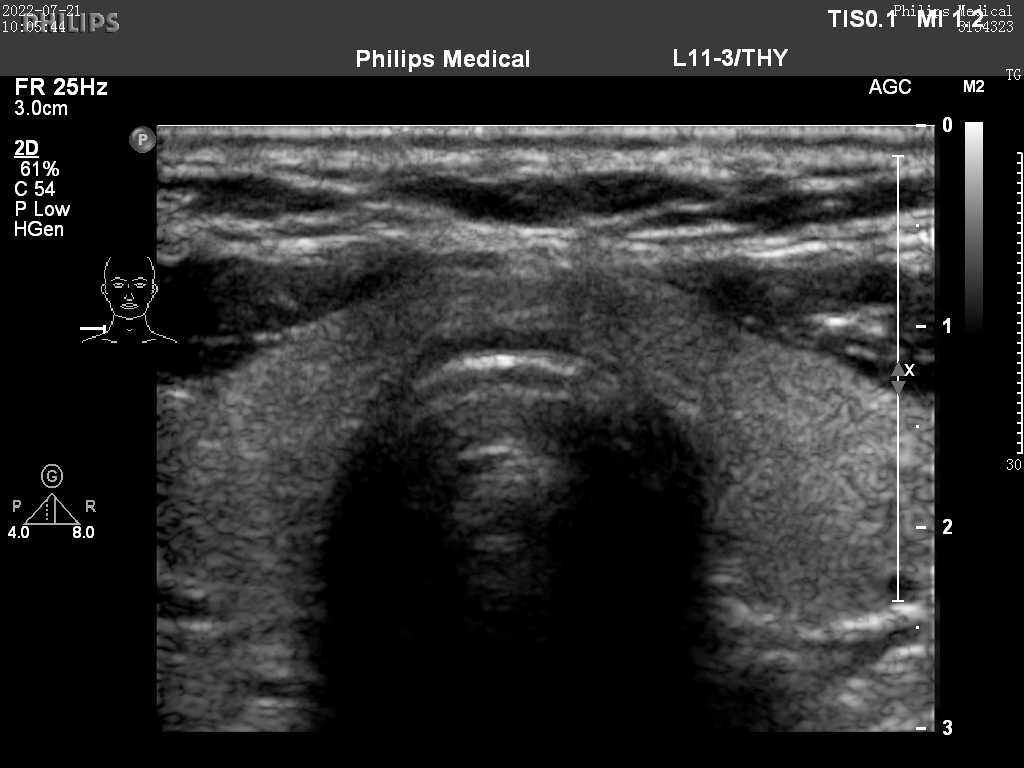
Neck ultrasound for thyroid disease.
Image 1: Grey-scale, transverse.
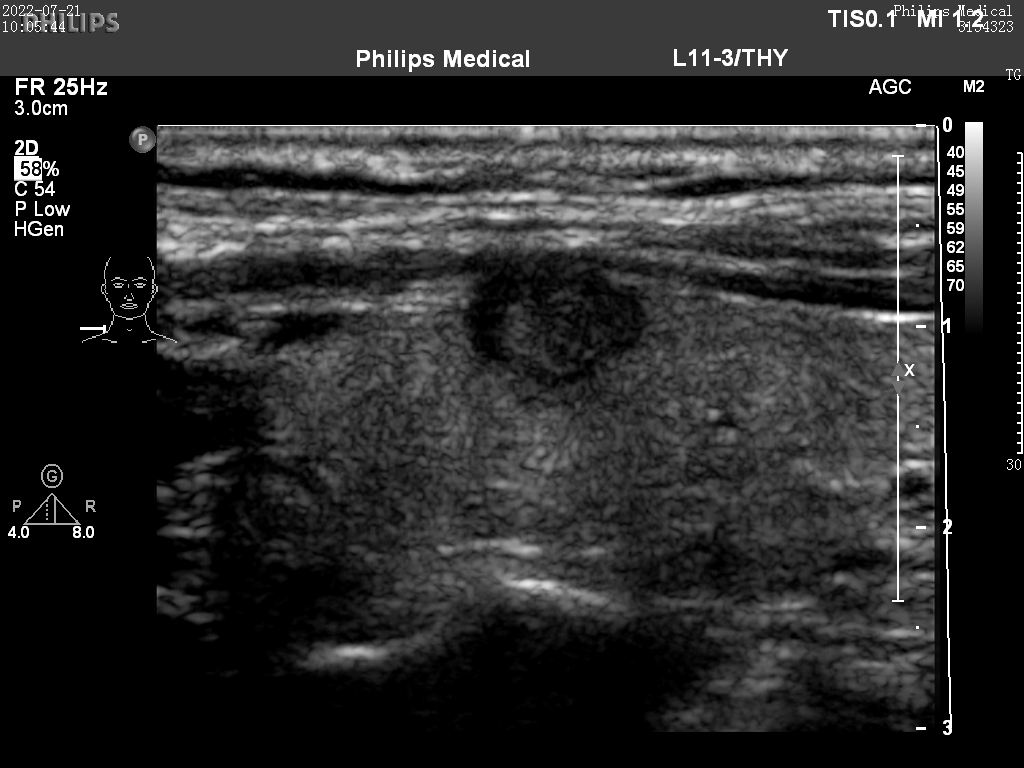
Image 2: Grey-scale.
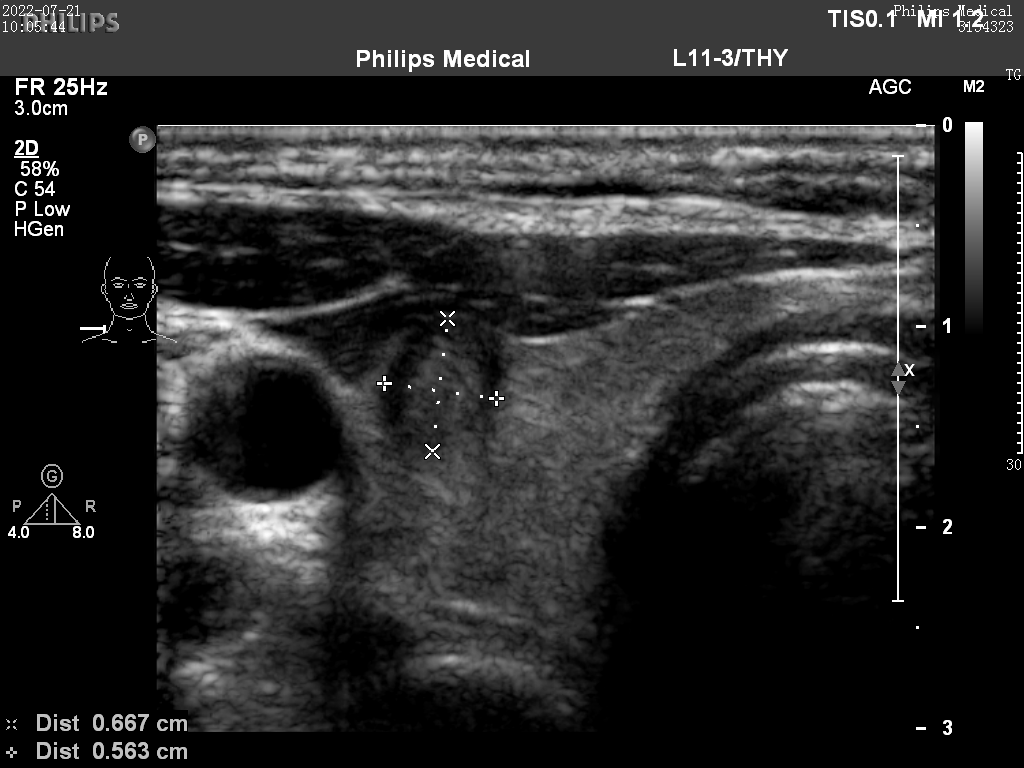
Image 3: Grey-scale, transverse, with calipers.
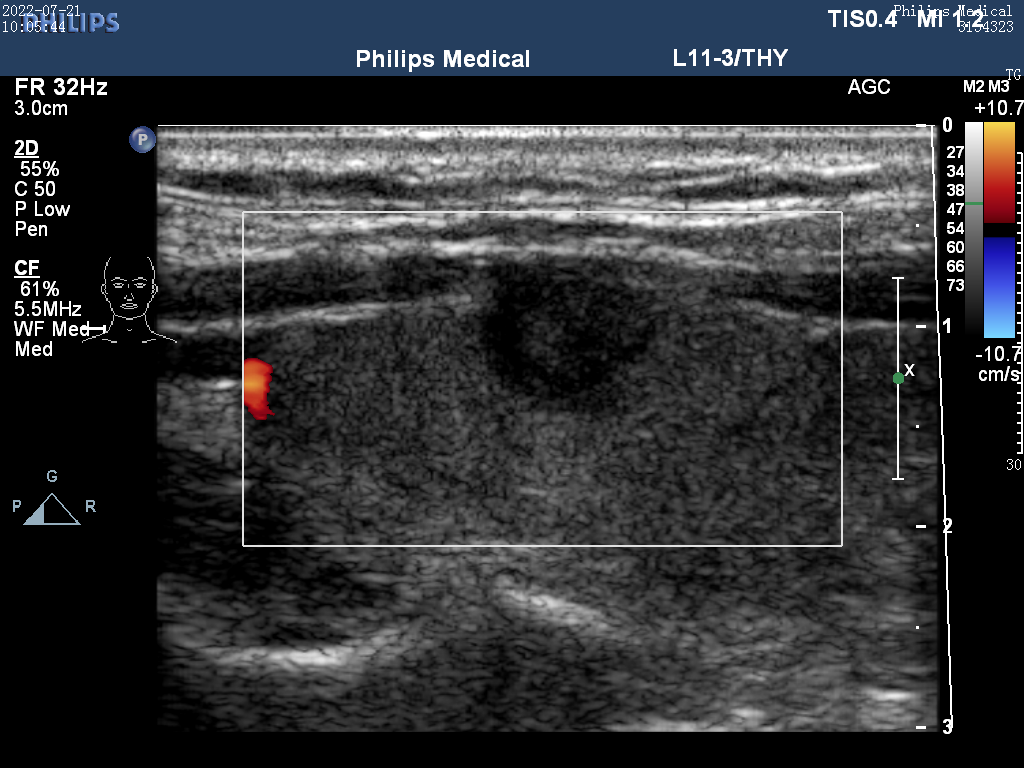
Image 4: Colour Doppler.
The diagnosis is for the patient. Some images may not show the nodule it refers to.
The patient had thyroid surgery, and histology showed a malignant tumour.